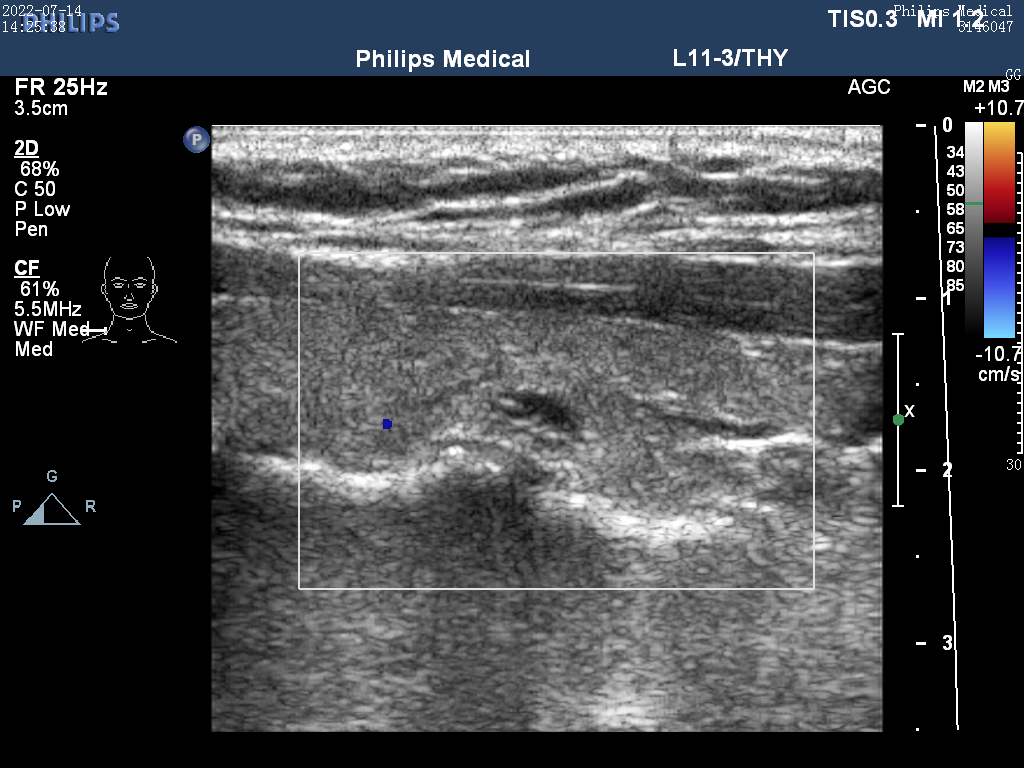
Thyroid and neck sonography.
Image 1: Colour Doppler, longitudinal.
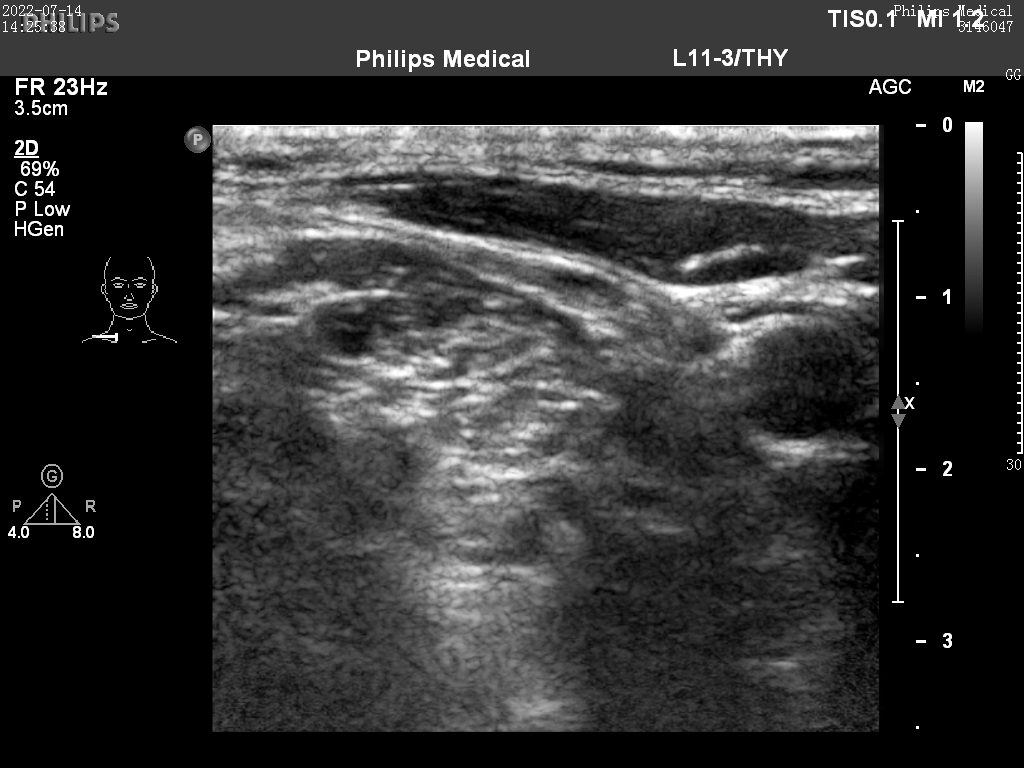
Image 2: Grey-scale, transverse.
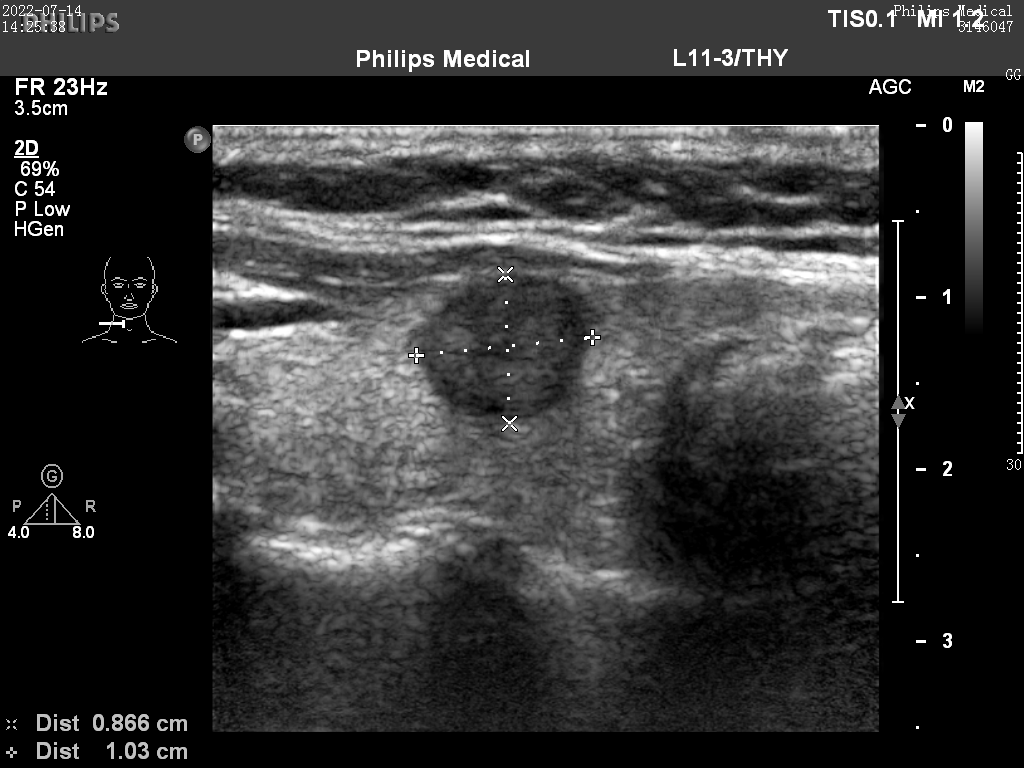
Image 3: Grey-scale, transverse, with calipers.
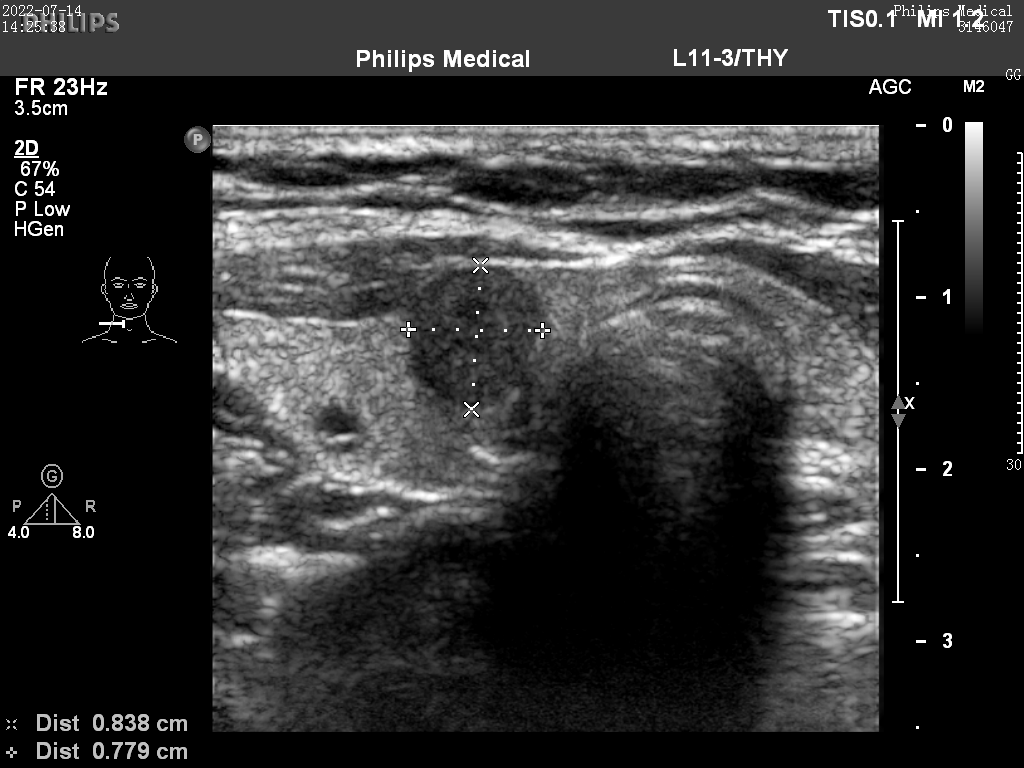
Image 4: Grey-scale, transverse, with calipers.
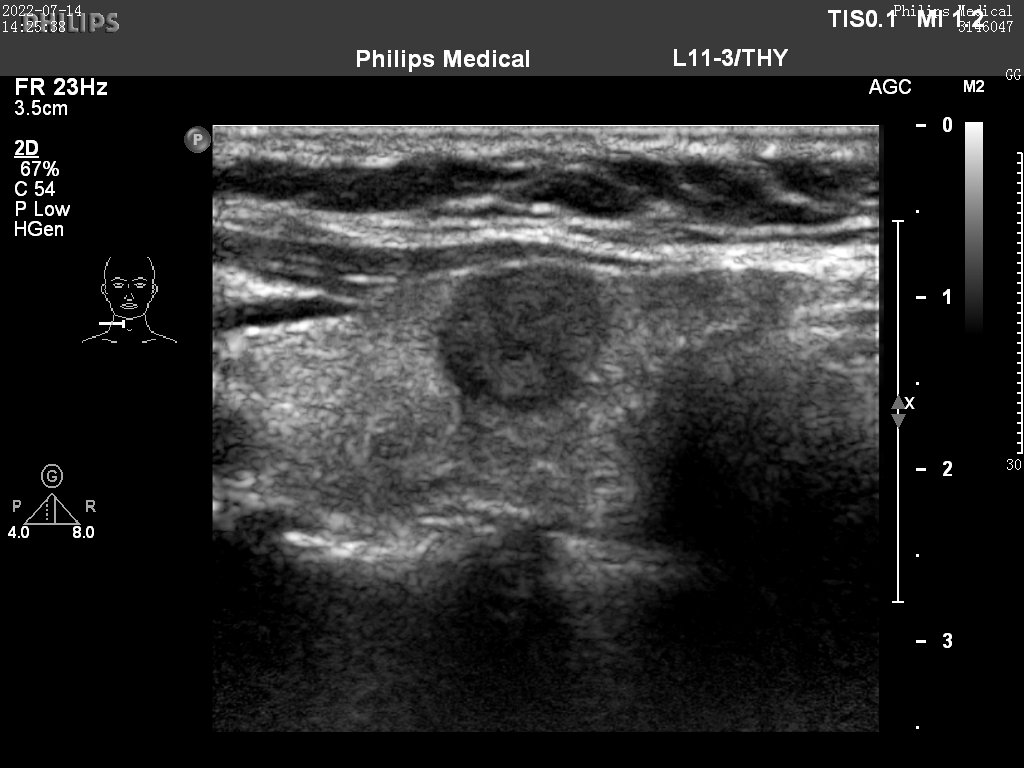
Image 5: Grey-scale, transverse.
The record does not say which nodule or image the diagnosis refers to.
Surgical histology: malignant.